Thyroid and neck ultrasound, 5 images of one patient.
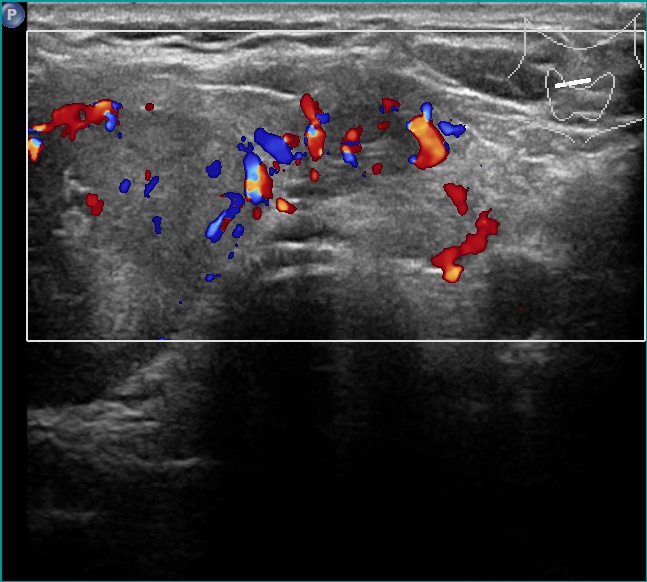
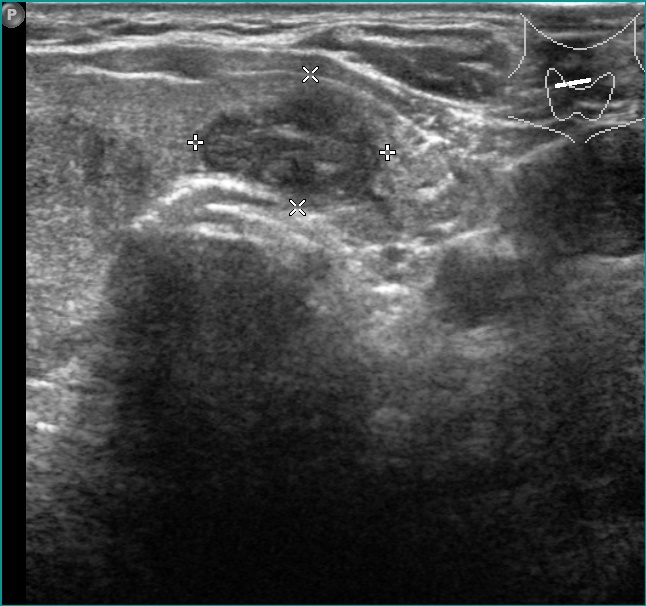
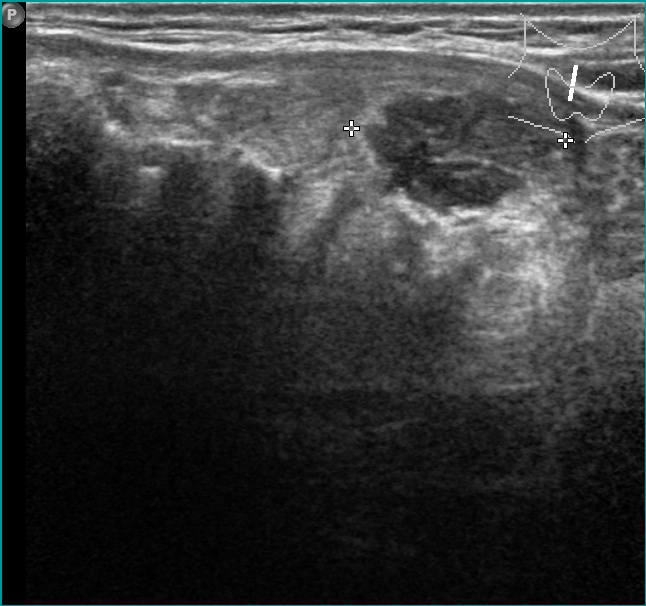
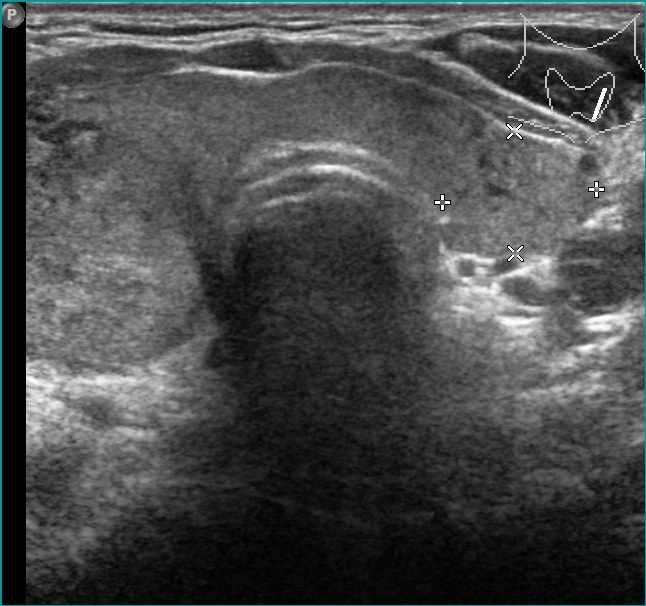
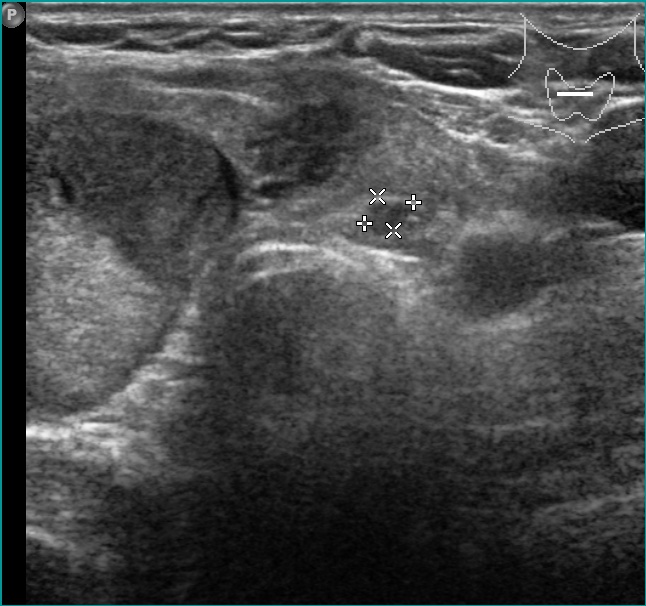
Grey-scale: images 2, 3, 4 and 5. Colour Doppler: image 1. Transverse: images 1, 2 and 5. Longitudinal: image 3. Calipers are placed on images 2, 3, 4 and 5.
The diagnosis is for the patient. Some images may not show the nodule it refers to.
Pathology after thyroid surgery: malignant.